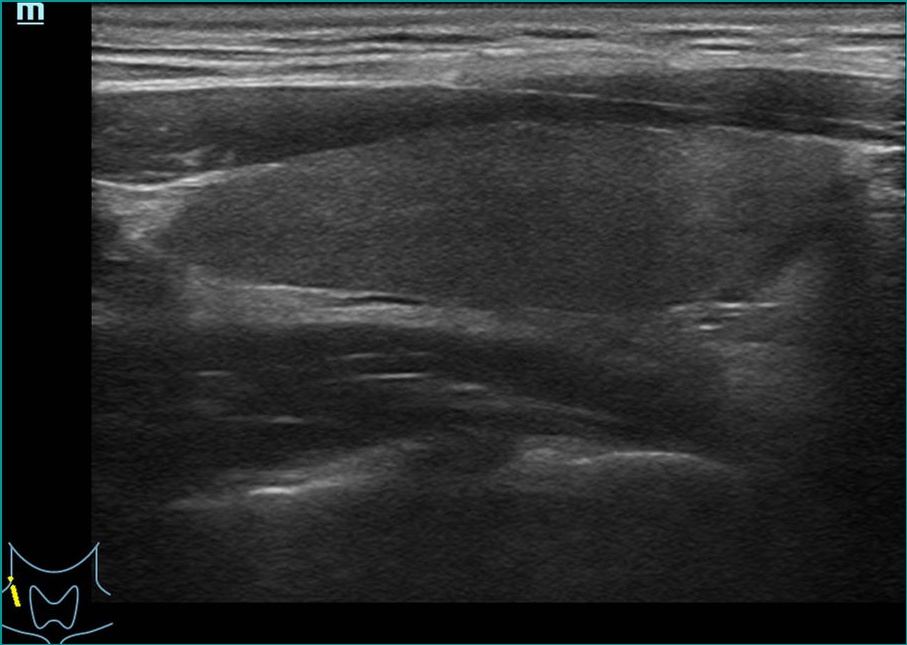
Thyroid and neck sonography.
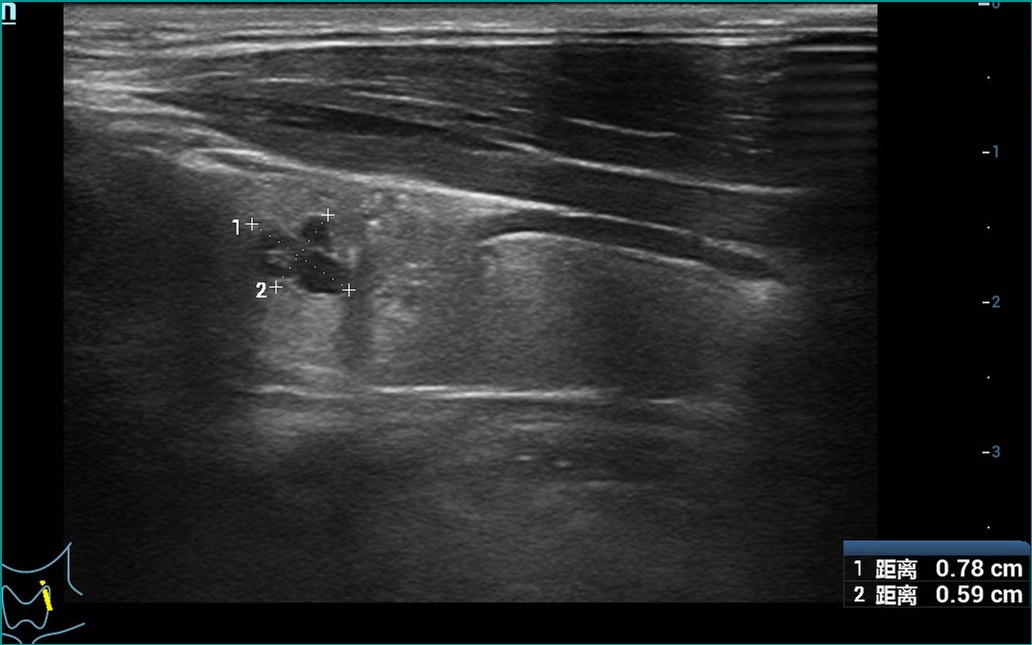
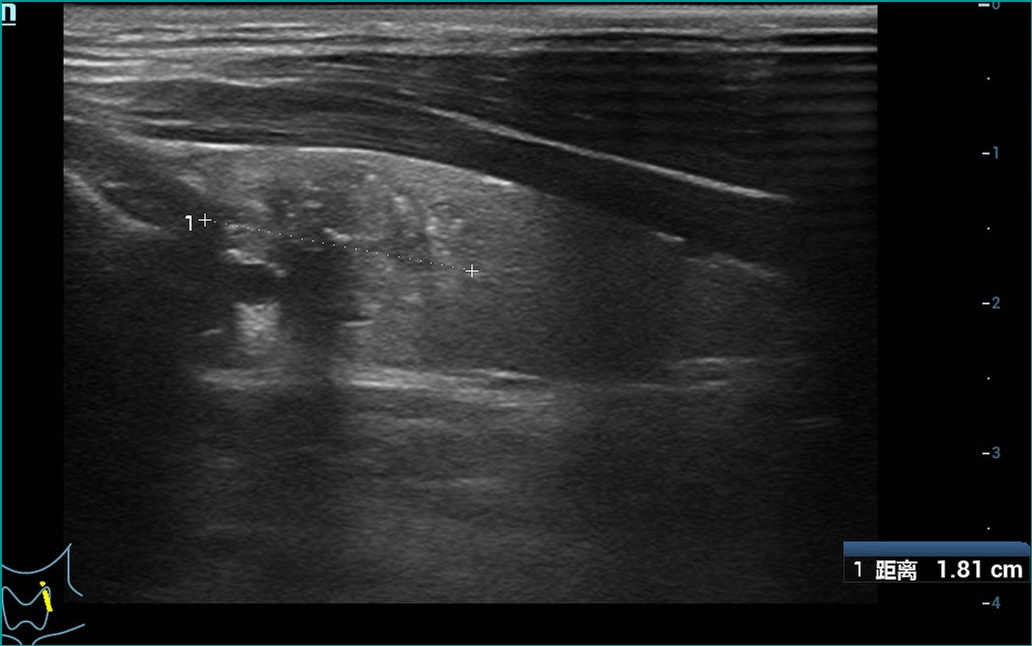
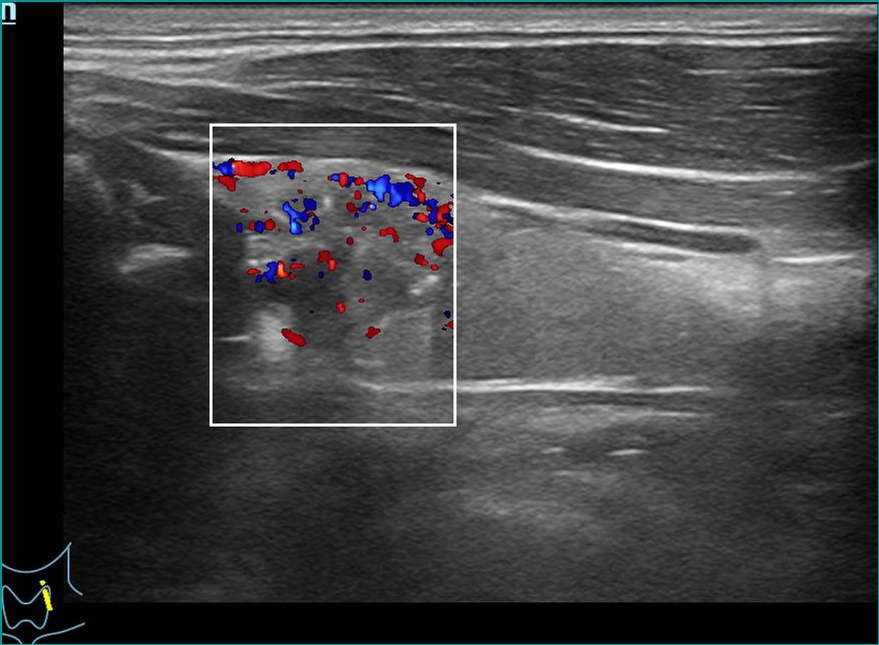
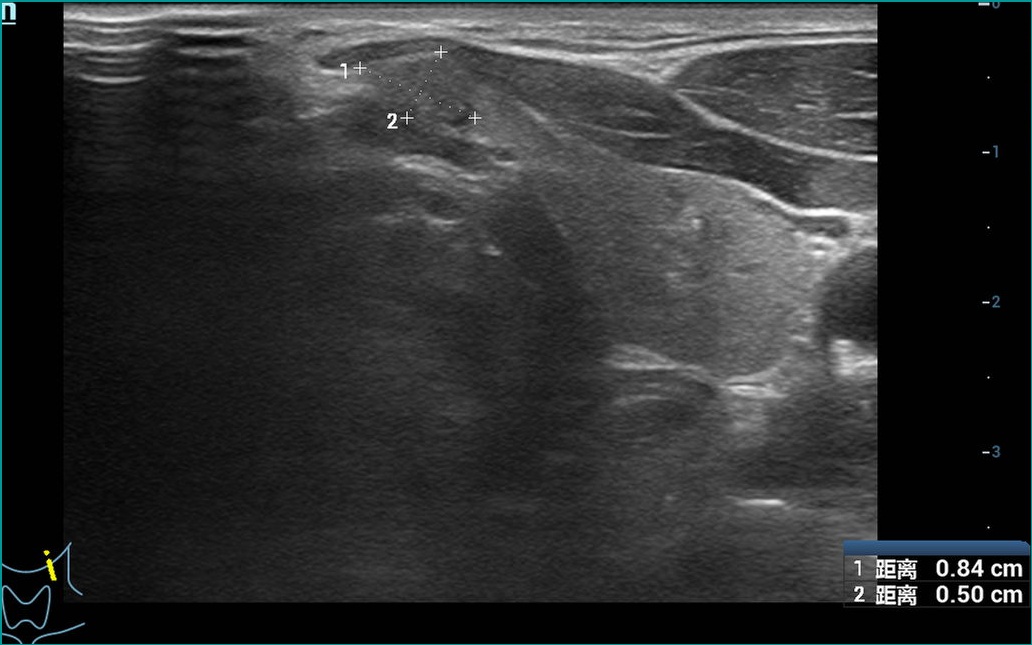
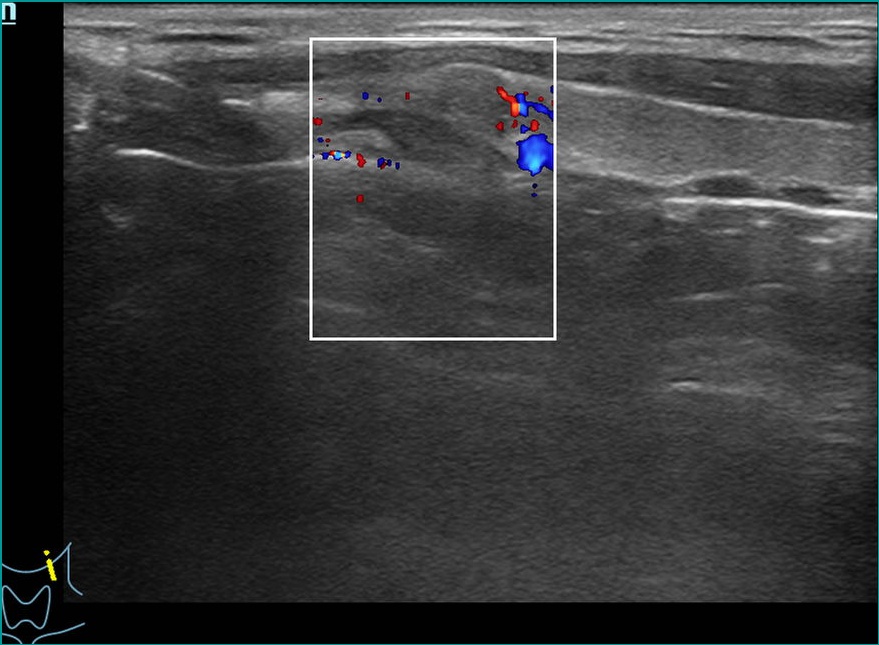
Grey-scale: images 1, 2, 3 and 5. Colour flow Doppler: images 4 and 6. Longitudinal: image 6. Calipers on images 2, 3 and 5.
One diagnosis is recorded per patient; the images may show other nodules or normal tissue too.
Postoperative pathology: malignant.